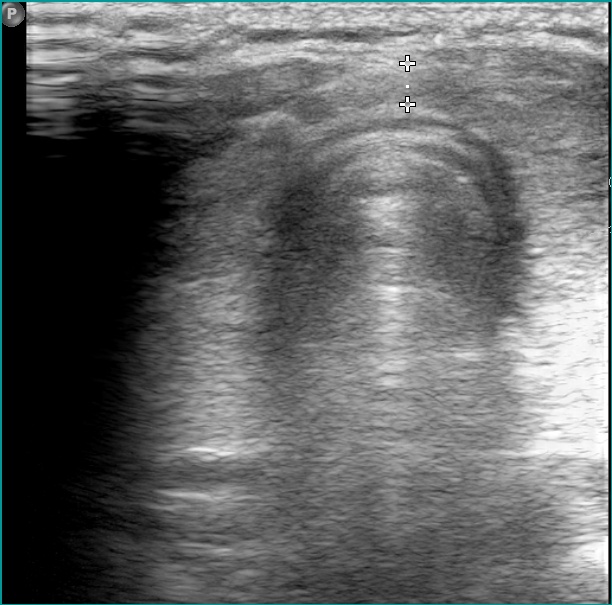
Thyroid sonography.
Image 1: B-mode, transverse, calipers placed.
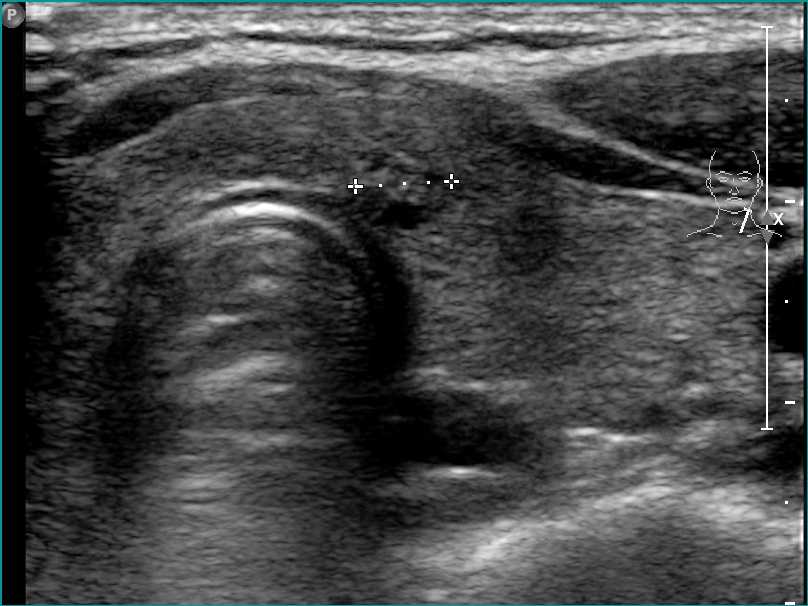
Image 2: B-mode, transverse, calipers placed.
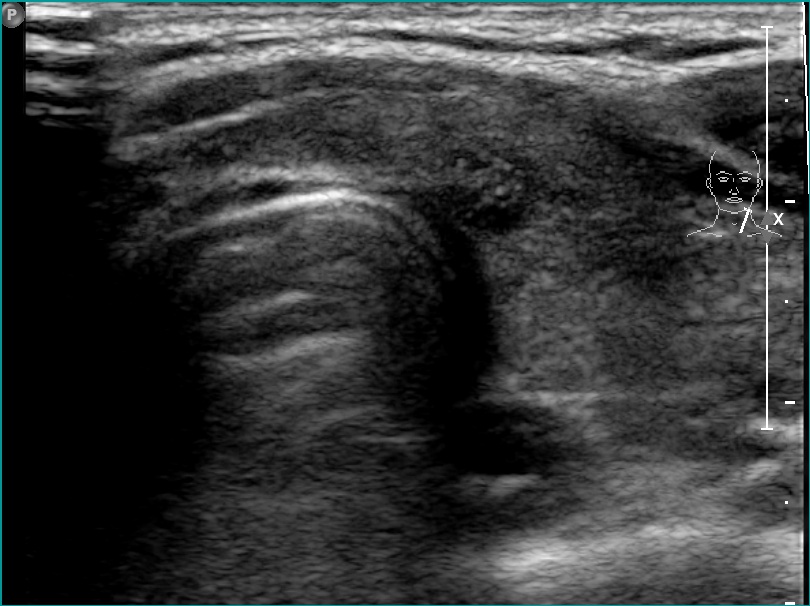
Image 3: B-mode.
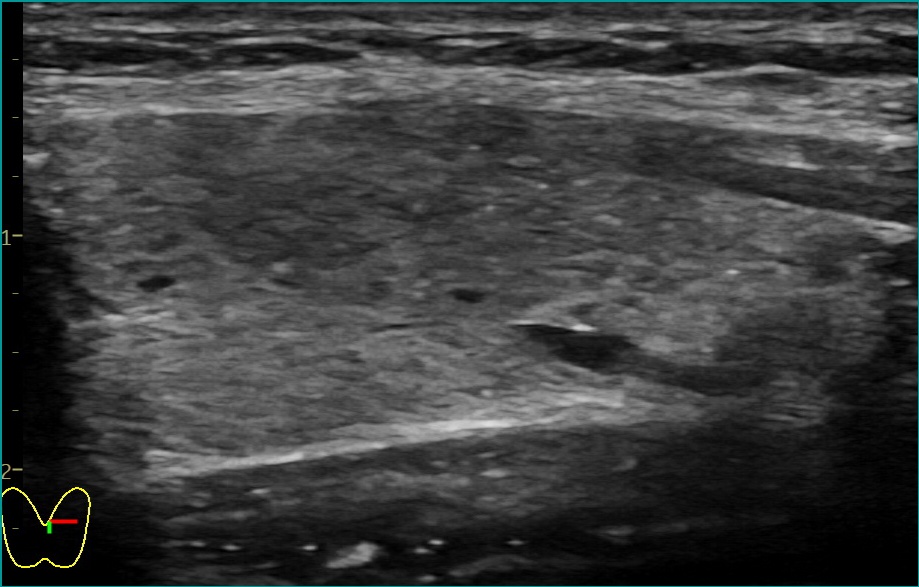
Image 4: B-mode.
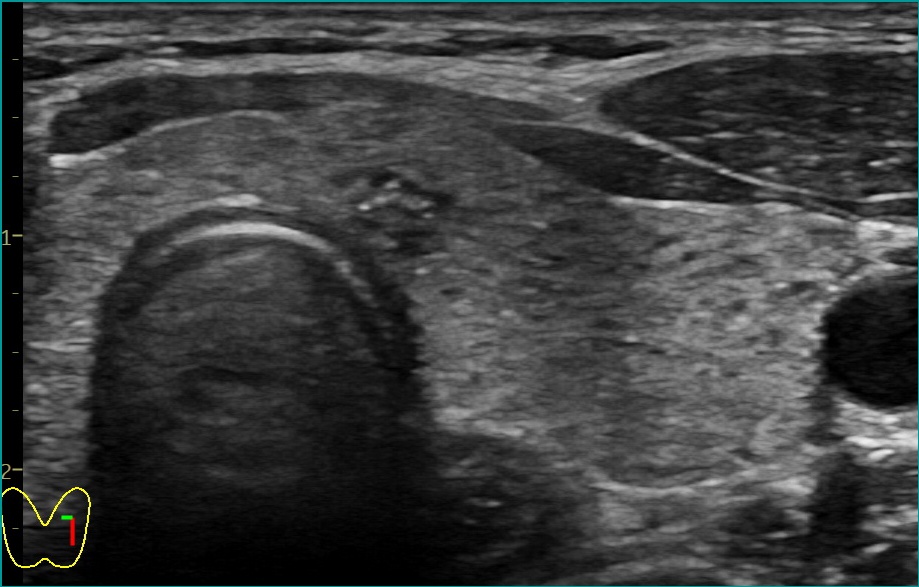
Image 5: B-mode, transverse.
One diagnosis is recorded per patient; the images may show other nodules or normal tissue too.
Postoperative pathology: malignant.